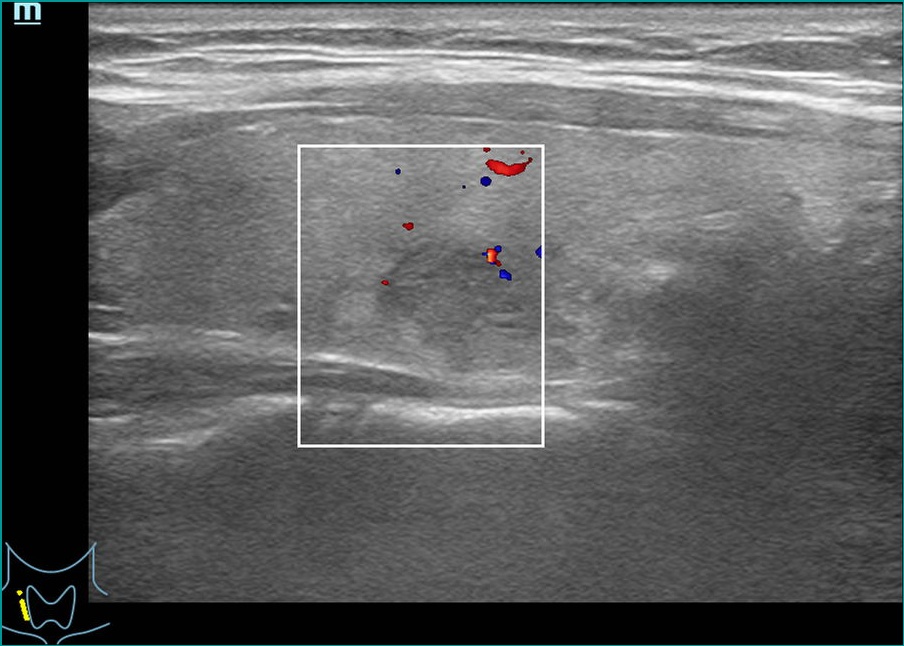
Neck ultrasound for thyroid disease.
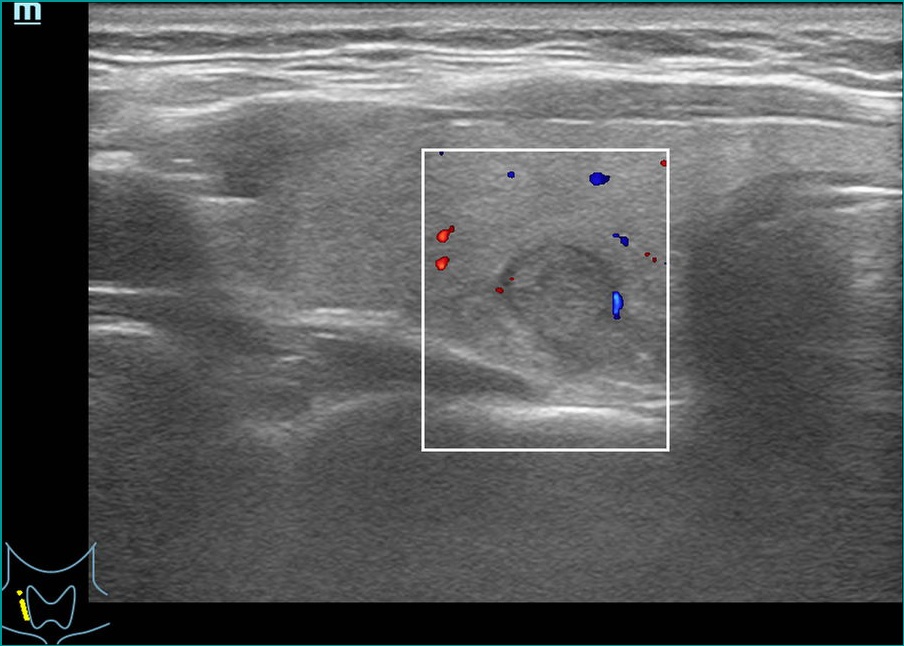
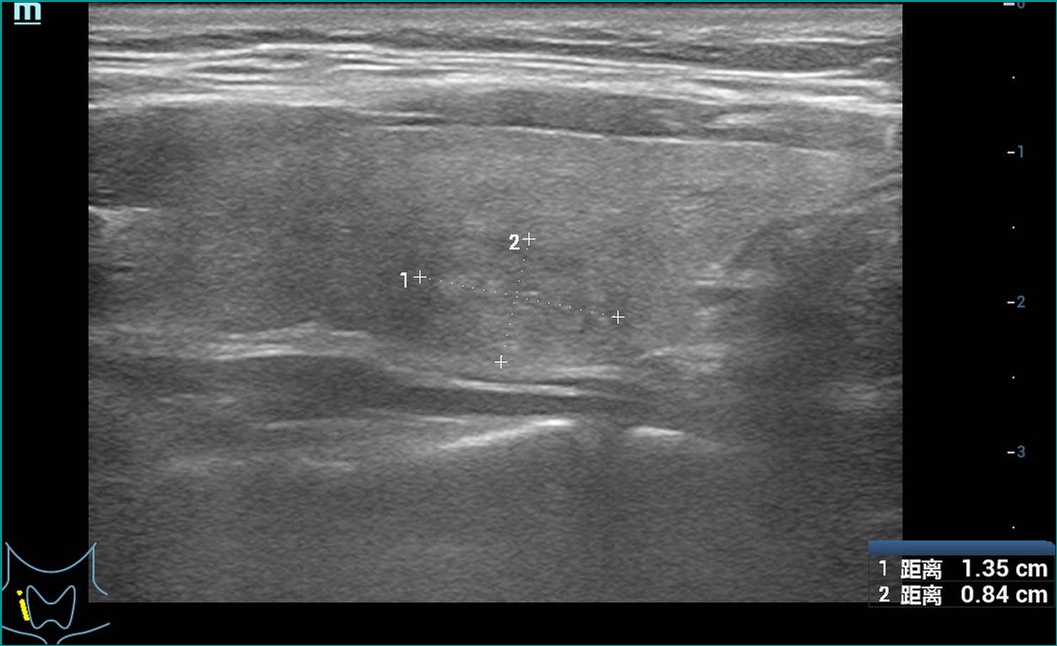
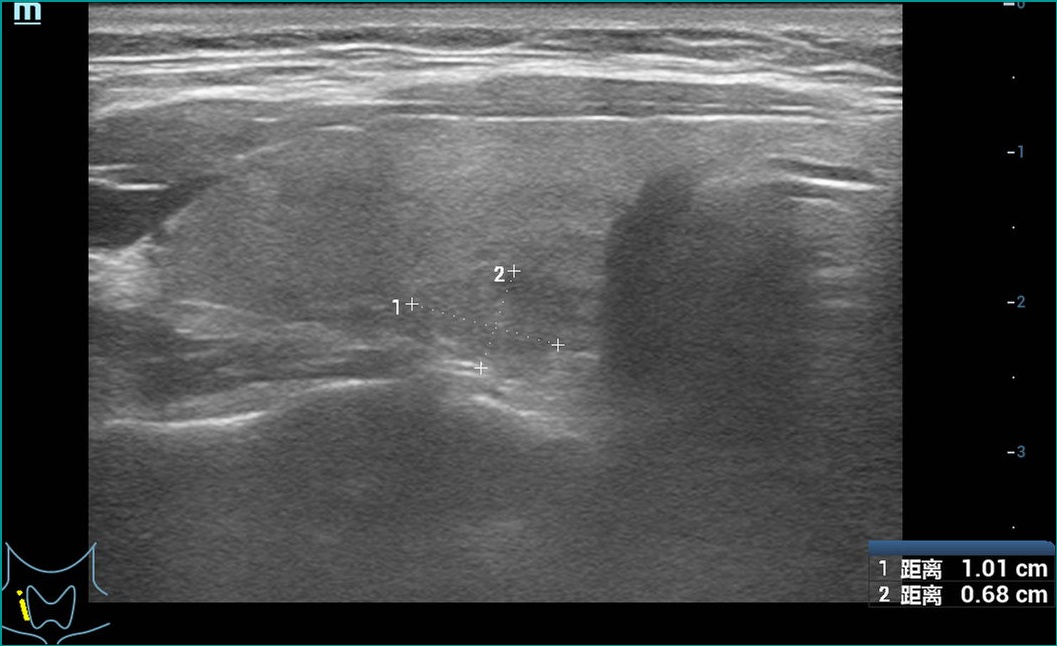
B-mode: images 3 and 4. Colour flow Doppler: image 2. Doppler mode: image 1. Longitudinal: image 3. Calipers are placed on images 3 and 4.
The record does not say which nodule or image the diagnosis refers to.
Pathology outcome: malignant.